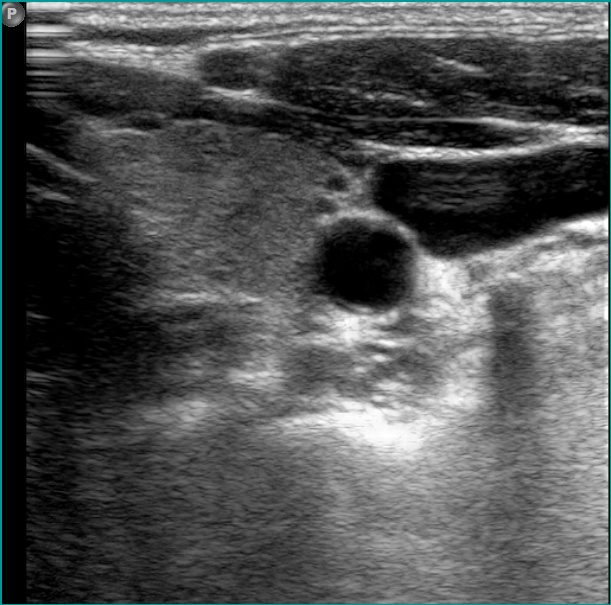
Thyroid ultrasound examination, with neck views.
Image 1: B-mode, transverse.
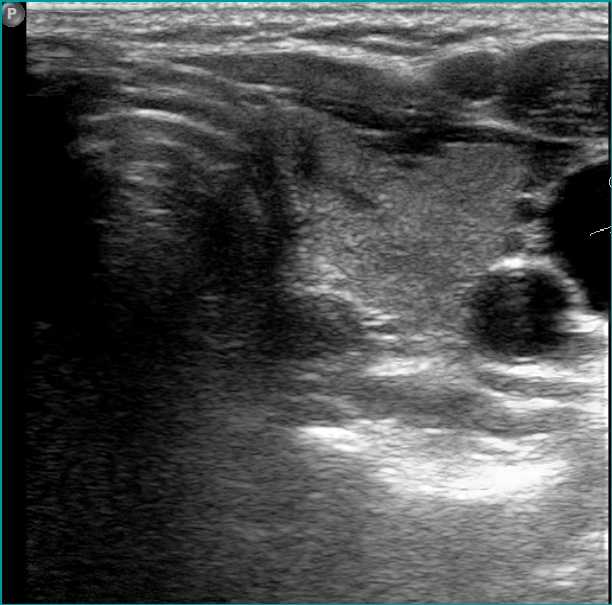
Image 2: B-mode, transverse.
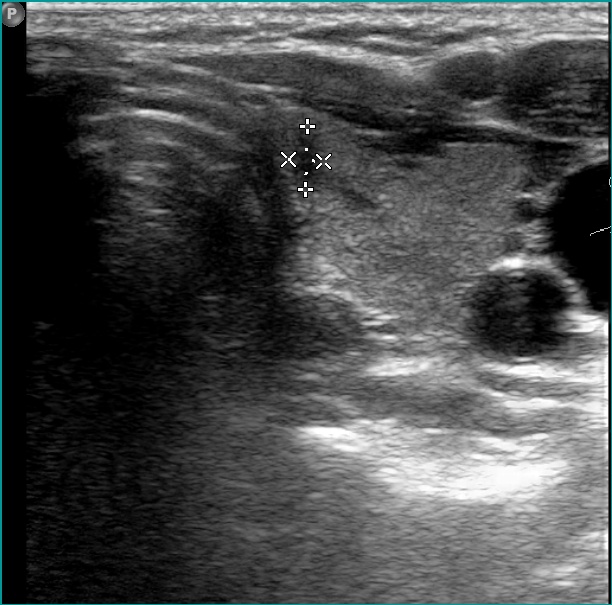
Image 3: B-mode, transverse, with calipers.
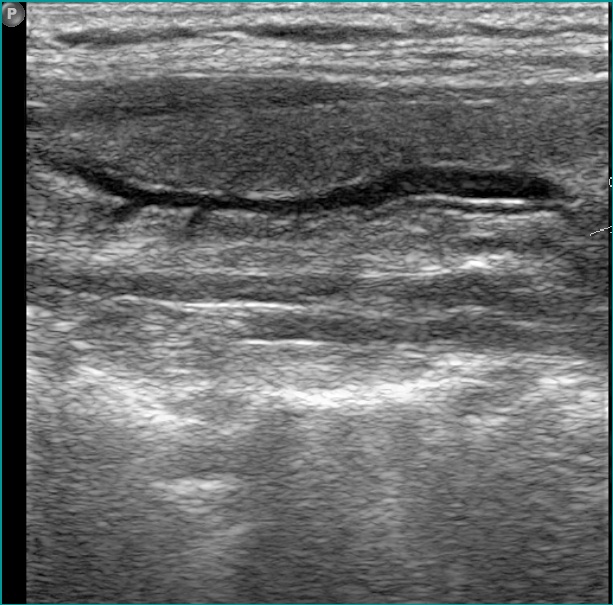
Image 4: B-mode.
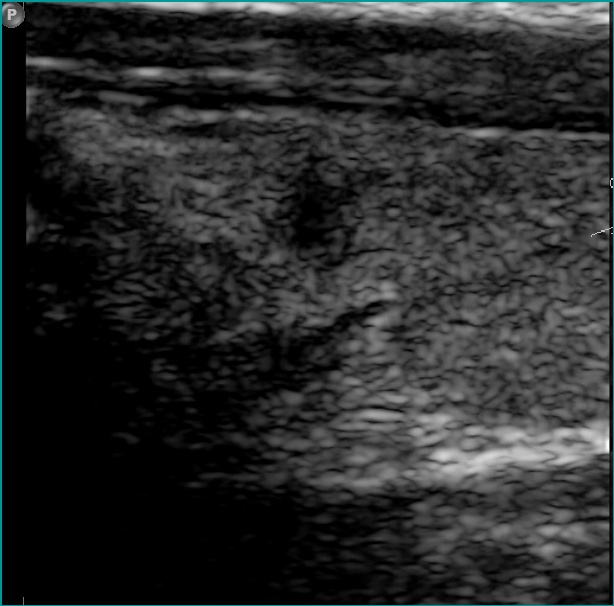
Image 5: B-mode.
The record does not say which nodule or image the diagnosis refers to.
Pathology after thyroid surgery: benign.